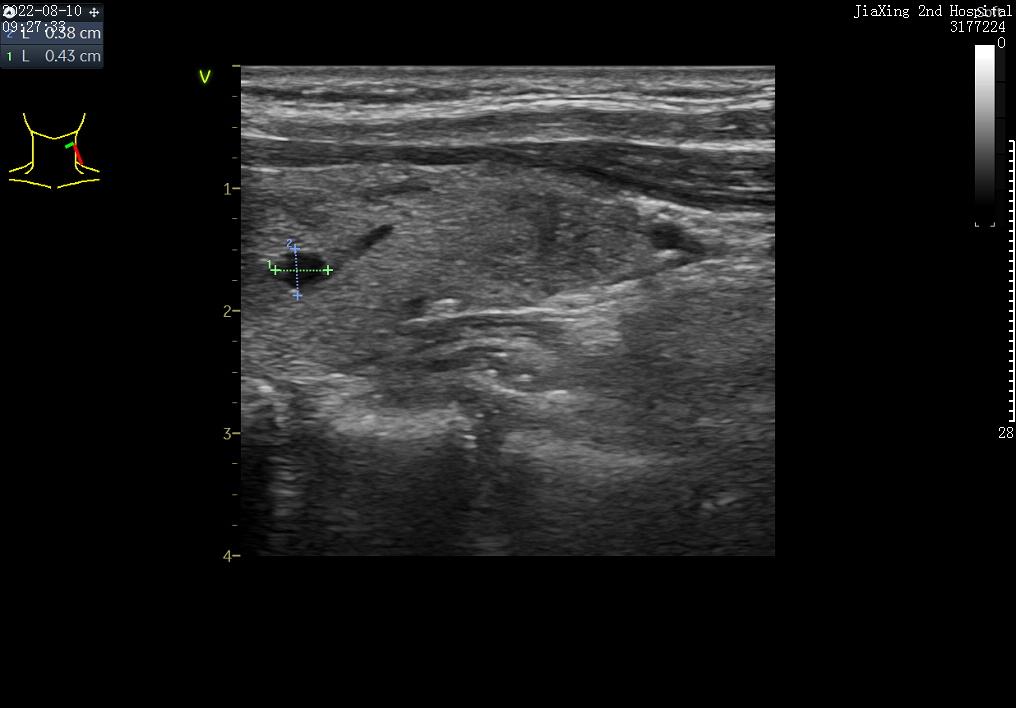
Ultrasound of the thyroid and neck.
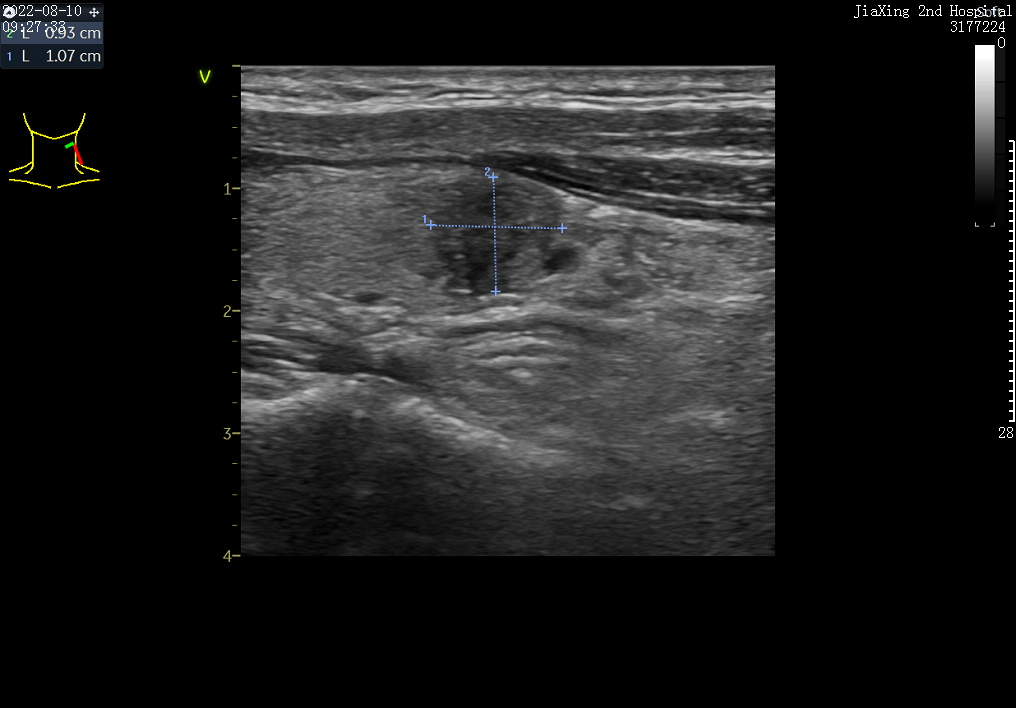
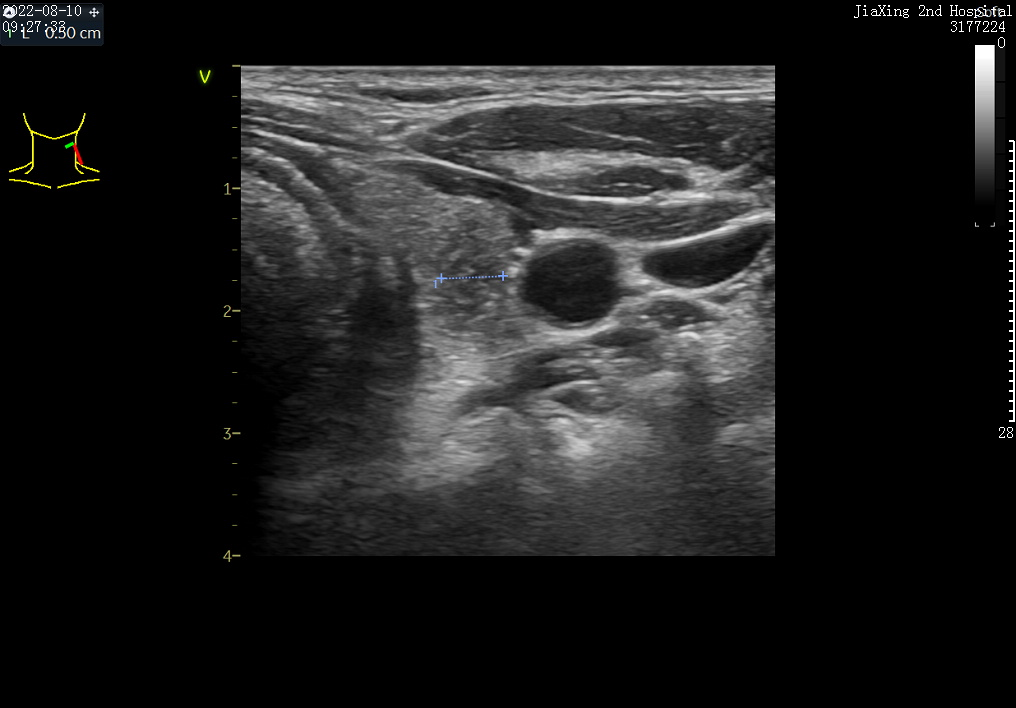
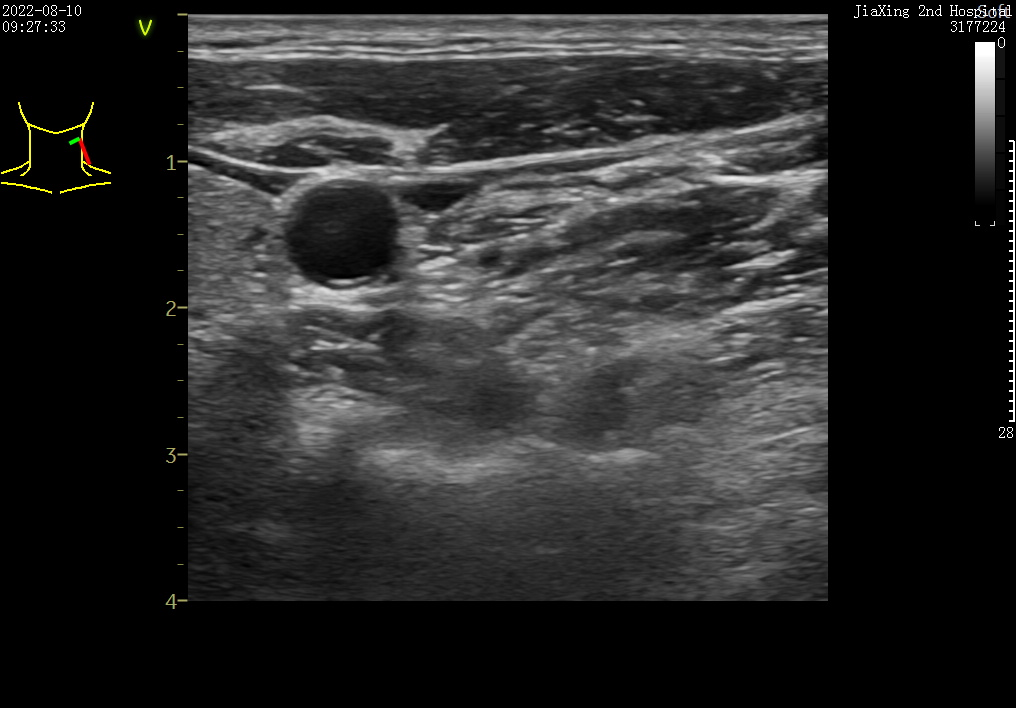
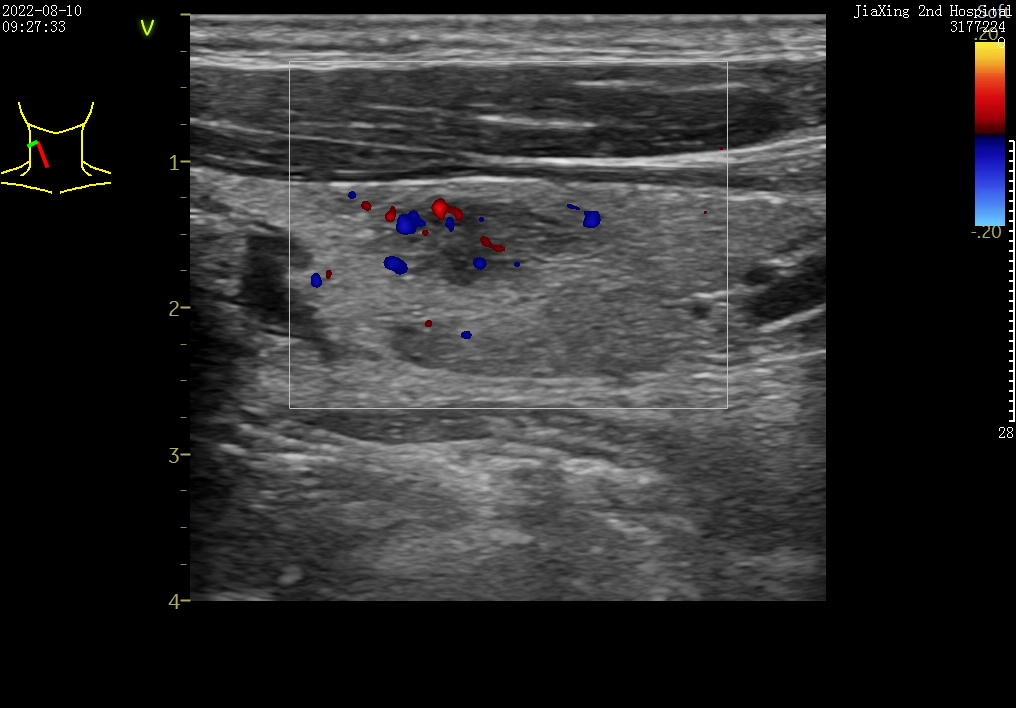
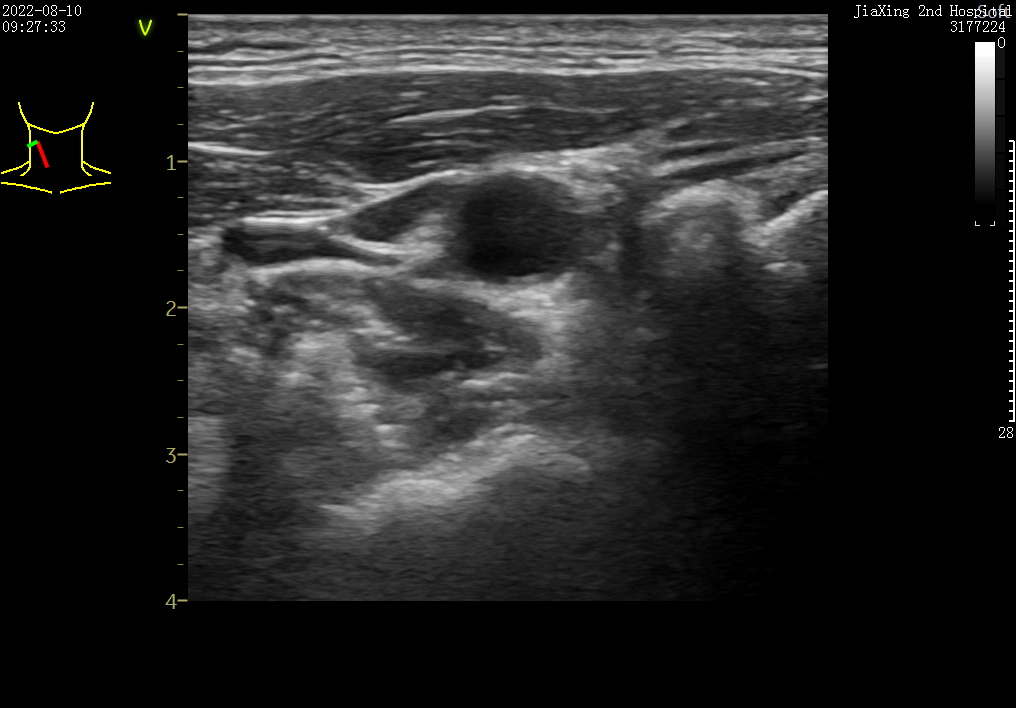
B-mode: images 1, 2, 3, 4 and 6. Colour Doppler: image 5. Longitudinal: images 1 and 2. Calipers are placed on images 1, 2 and 3.
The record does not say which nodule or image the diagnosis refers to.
Postoperative pathology: malignant.